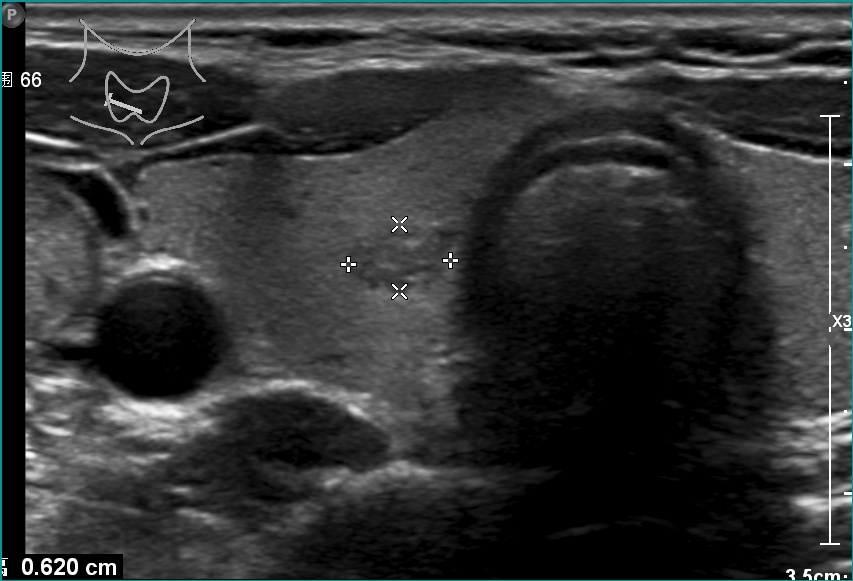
Thyroid ultrasound examination, with neck views.
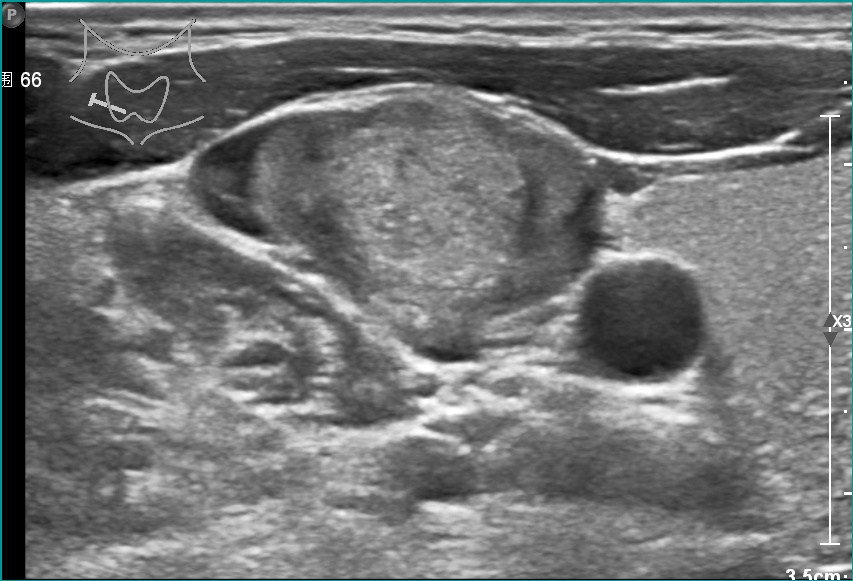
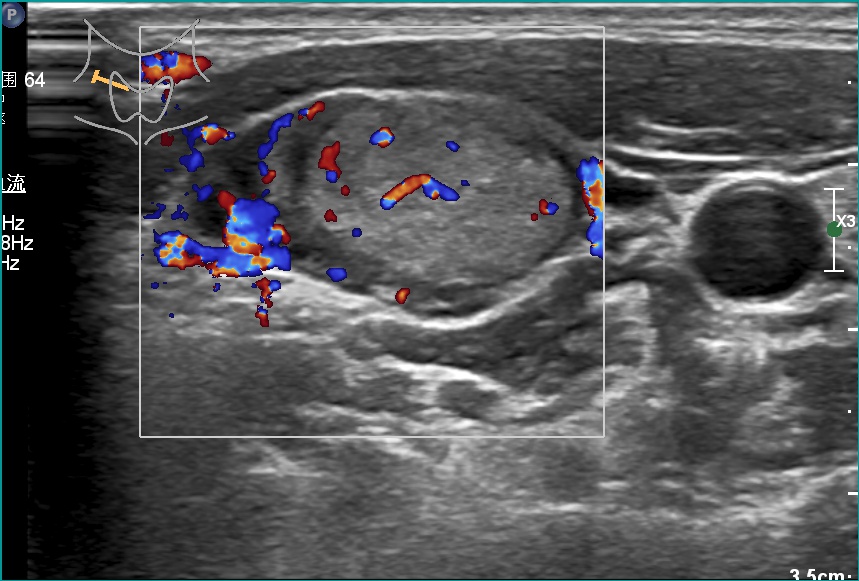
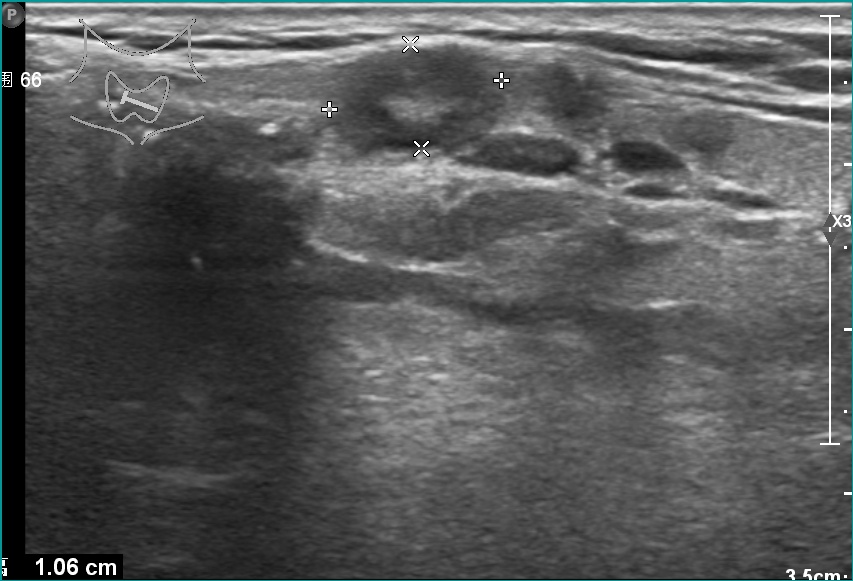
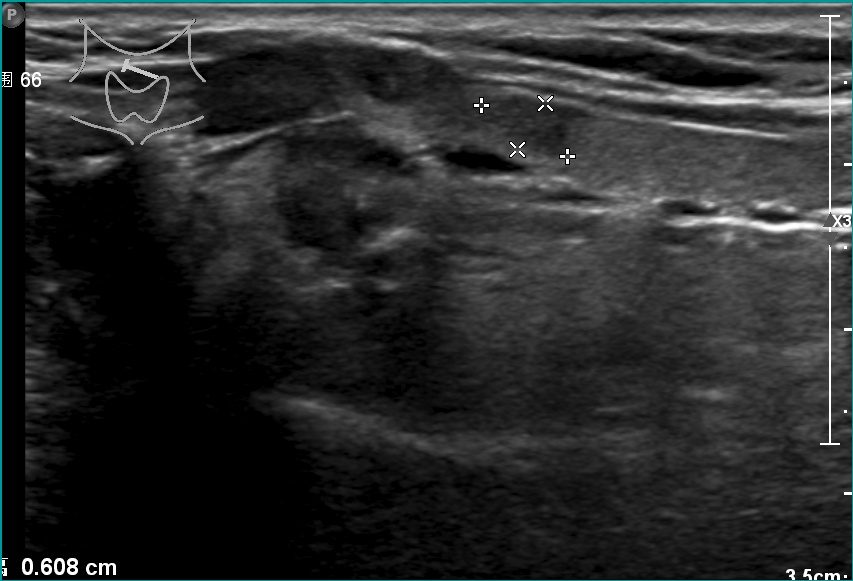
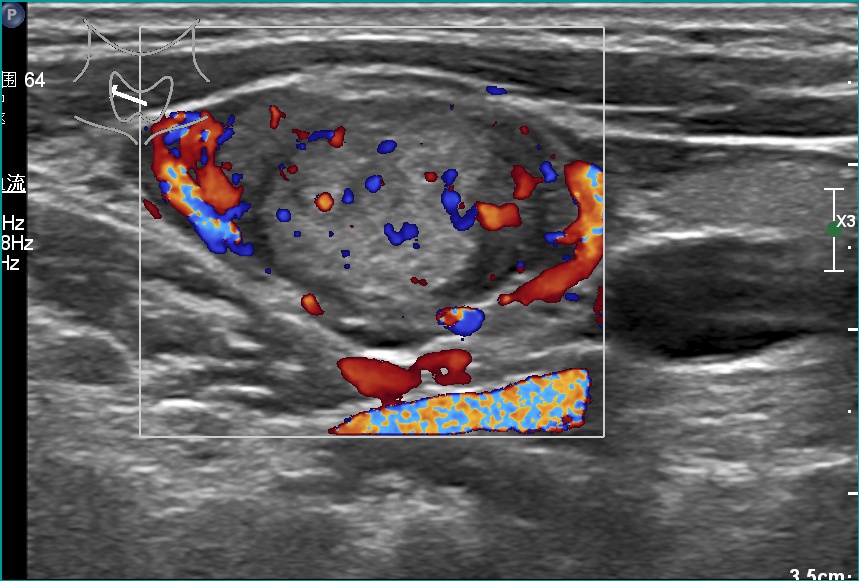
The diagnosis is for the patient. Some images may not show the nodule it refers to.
{"images": [{"image": 1, "mode": "B-mode", "plane": "transverse", "calipers": true}, {"image": 2, "mode": "B-mode", "plane": null, "calipers": false}, {"image": 3, "mode": "colour Doppler", "plane": null, "calipers": false}, {"image": 4, "mode": "B-mode", "plane": null, "calipers": true}, {"image": 5, "mode": "B-mode", "plane": null, "calipers": true}, {"image": 6, "mode": "colour Doppler", "plane": null, "calipers": false}], "surgical_pathology": "malignant"}